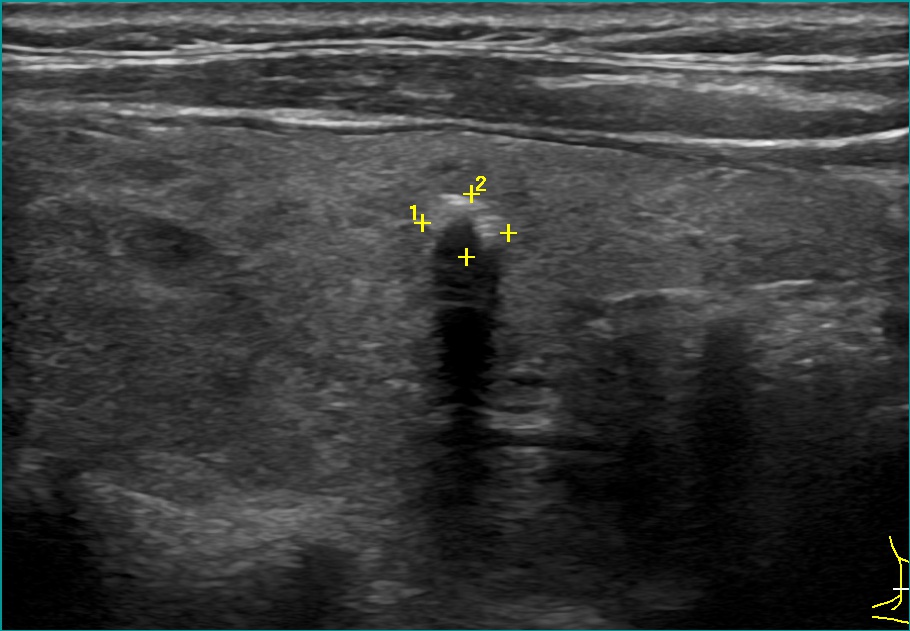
Neck ultrasound for thyroid disease.
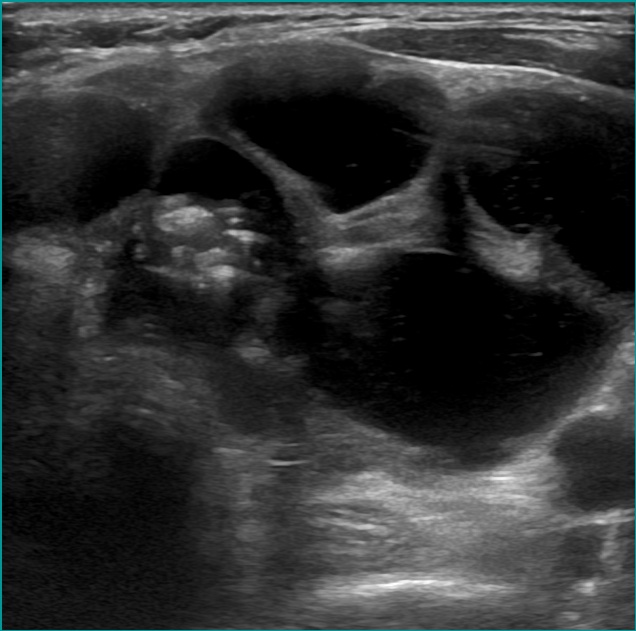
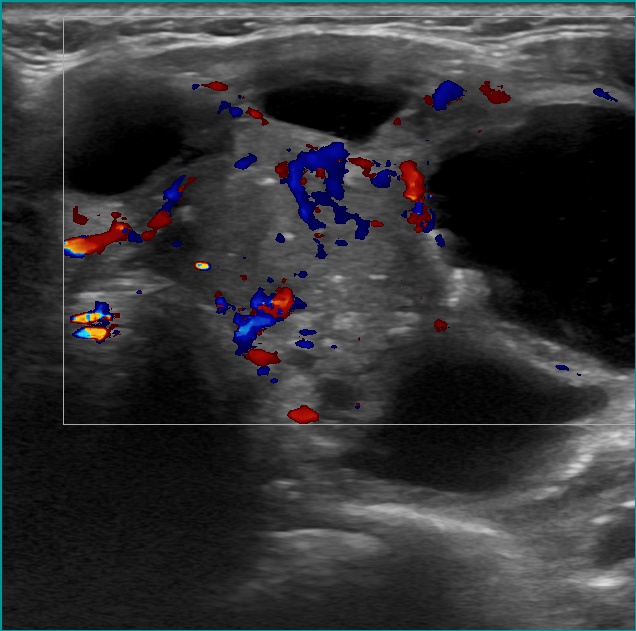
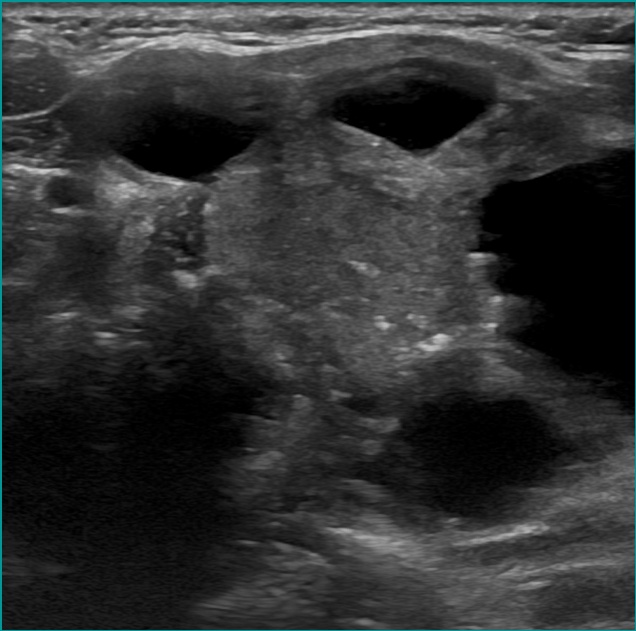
B-mode: images 1, 2 and 4. Colour Doppler: image 3. Calipers are placed on image 1.
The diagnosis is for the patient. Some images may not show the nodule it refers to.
Pathology after thyroid surgery: malignant.